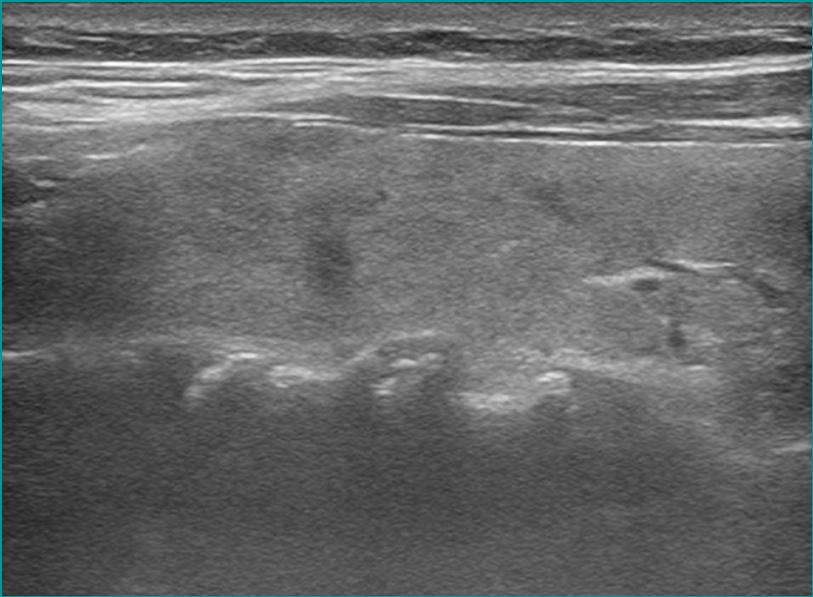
Thyroid ultrasound examination.
Image 1: B-mode, longitudinal.
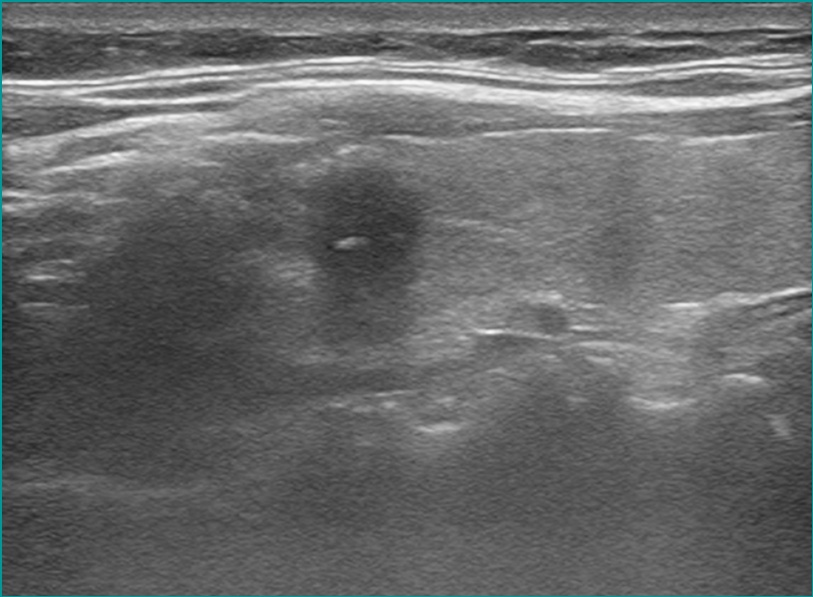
Image 2: B-mode.
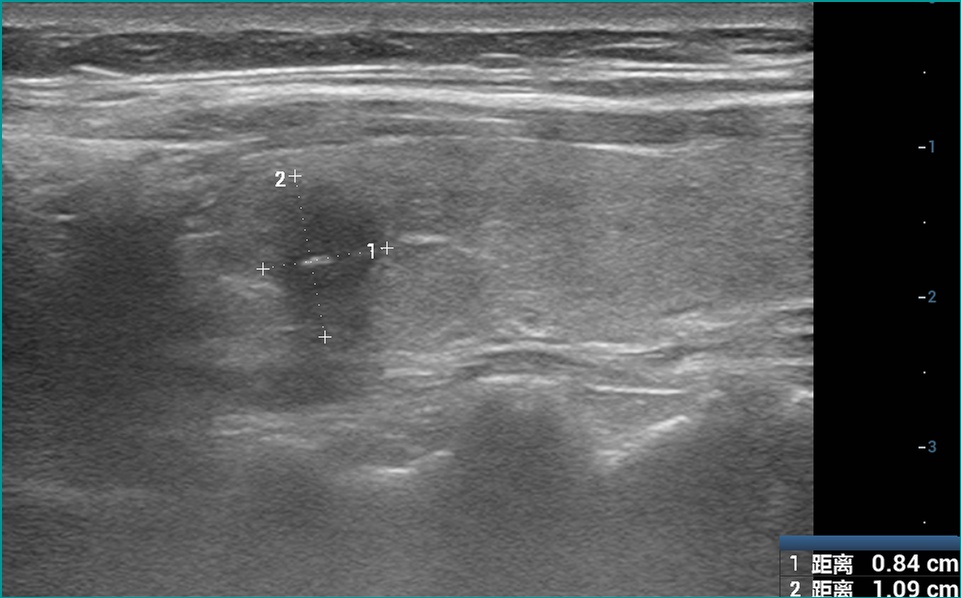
Image 3: B-mode, longitudinal, with calipers.
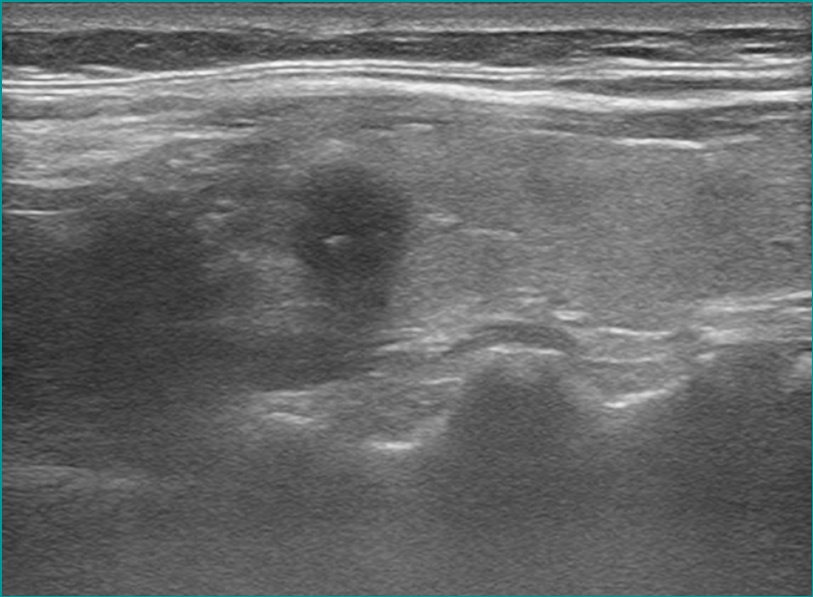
Image 4: B-mode.
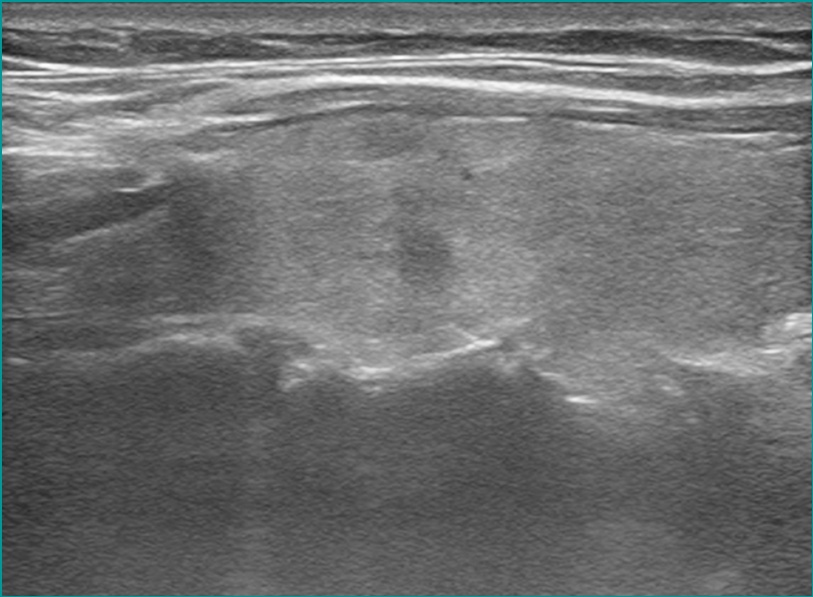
Image 5: B-mode.
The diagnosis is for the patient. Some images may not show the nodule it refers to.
Pathology outcome: malignant.